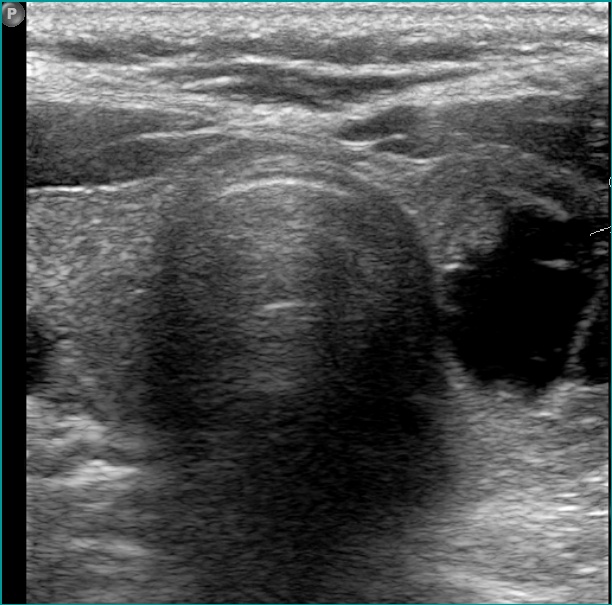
Thyroid ultrasound examination, with neck views.
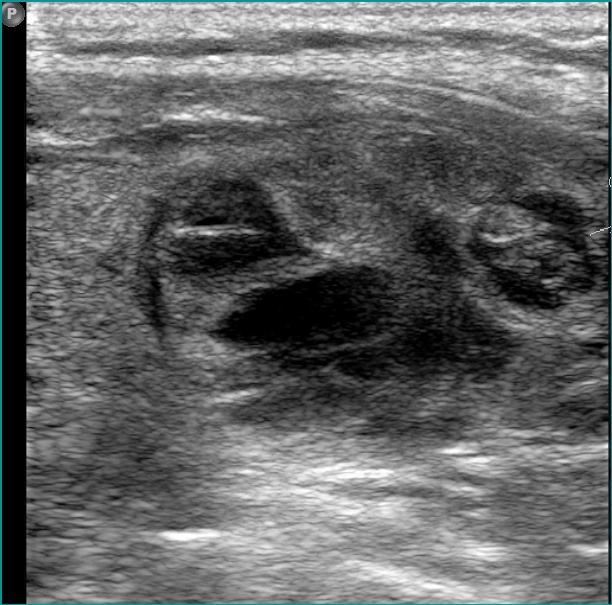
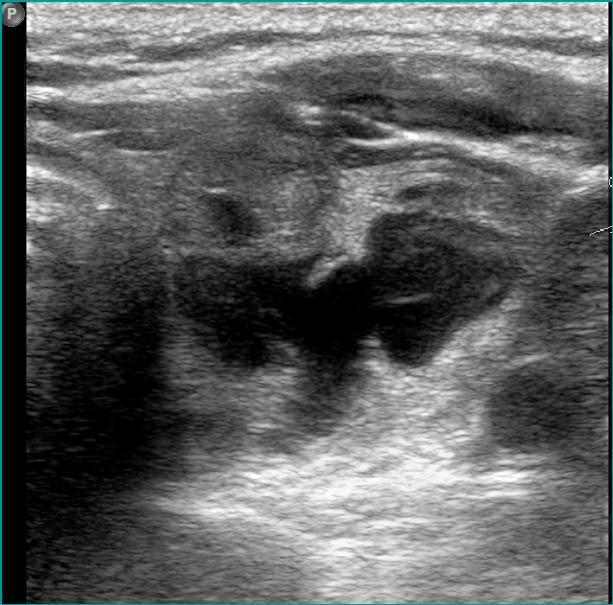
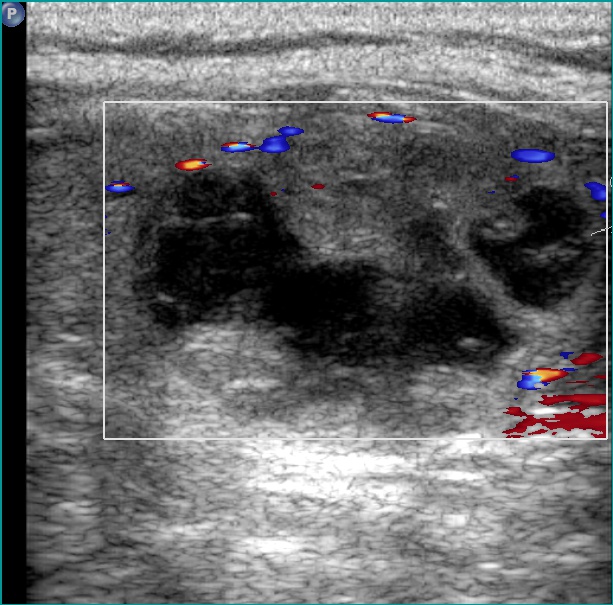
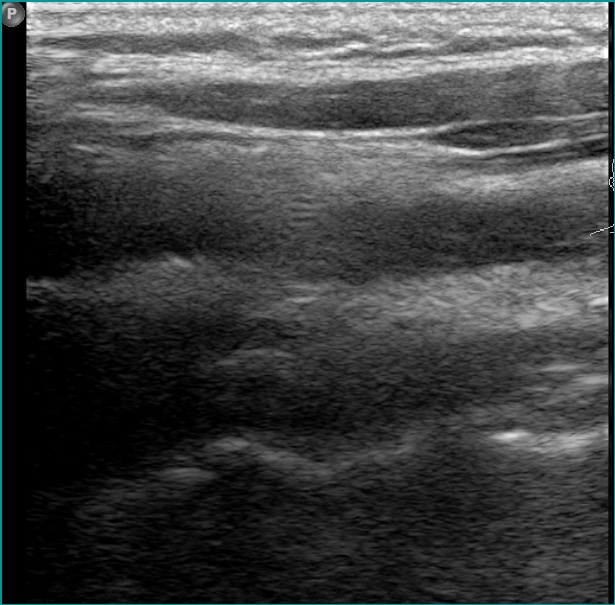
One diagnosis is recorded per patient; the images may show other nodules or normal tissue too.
{"images": [{"image": 1, "mode": "B-mode", "plane": "transverse", "calipers": false}, {"image": 2, "mode": "B-mode", "plane": null, "calipers": false}, {"image": 3, "mode": "B-mode", "plane": null, "calipers": false}, {"image": 4, "mode": "colour Doppler", "plane": null, "calipers": false}, {"image": 5, "mode": "B-mode", "plane": null, "calipers": false}], "surgical_pathology": "benign"}